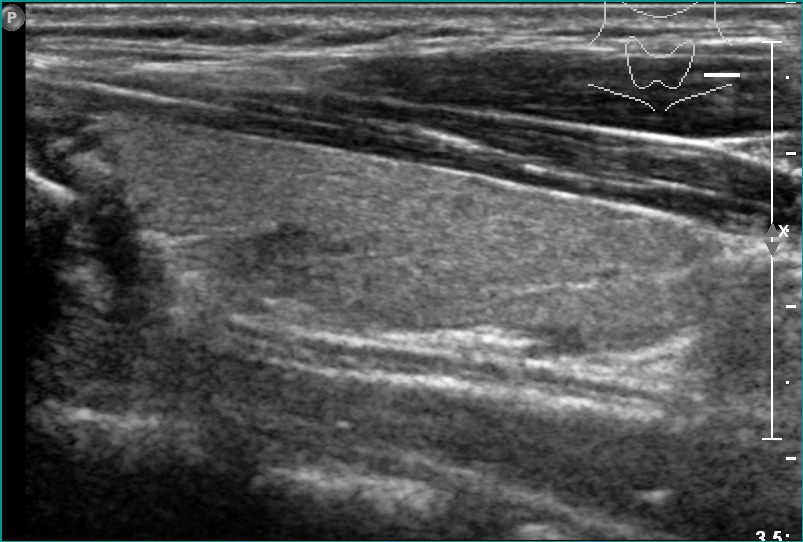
Ultrasound of the thyroid gland.
Image 1: B-mode.
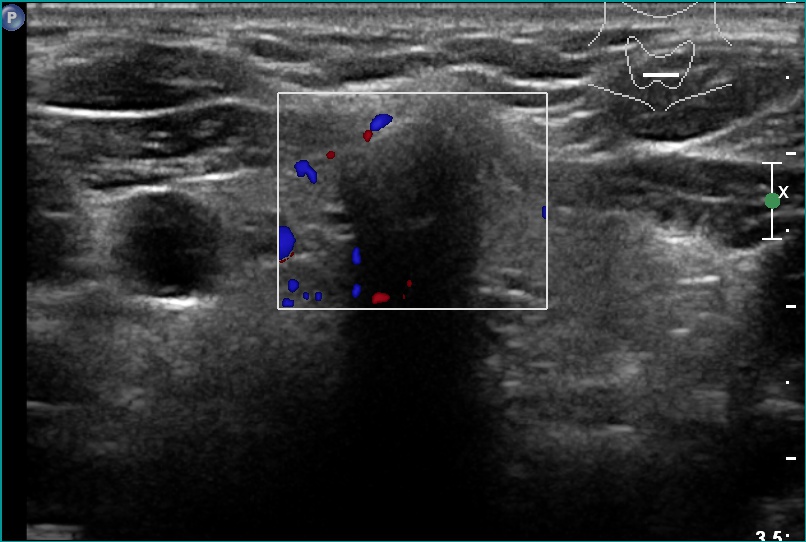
Image 2: Doppler, transverse.
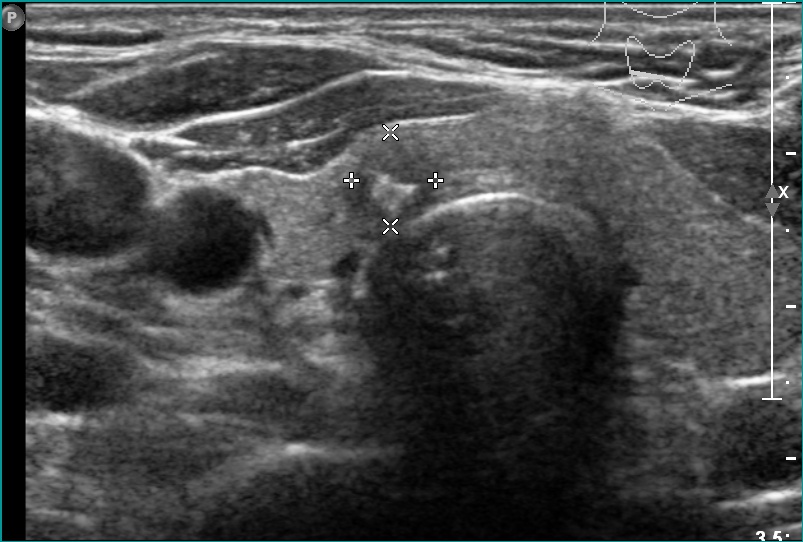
Image 3: B-mode, transverse, with calipers.
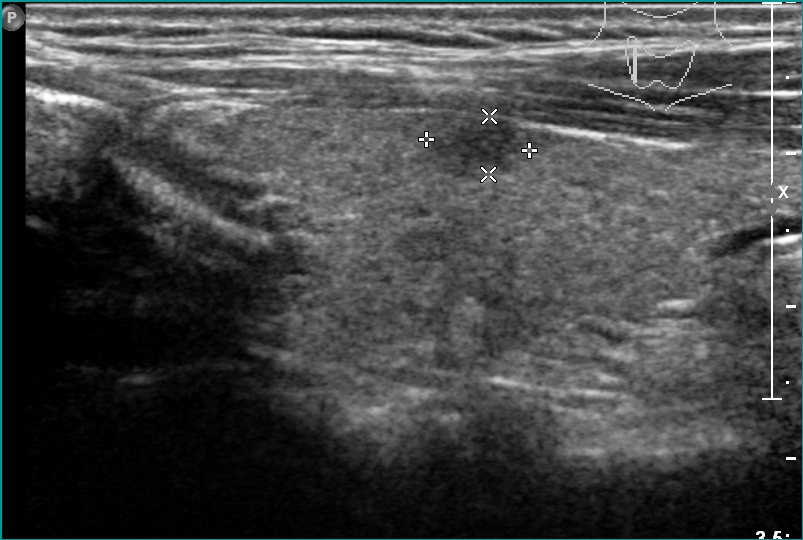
Image 4: B-mode, with calipers.
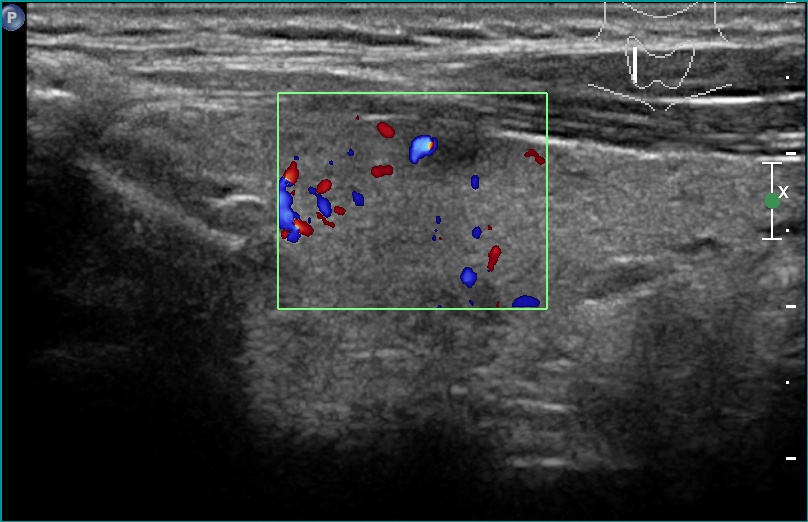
Image 5: Colour Doppler, longitudinal.
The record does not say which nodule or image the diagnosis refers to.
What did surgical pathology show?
Surgical histology: malignant.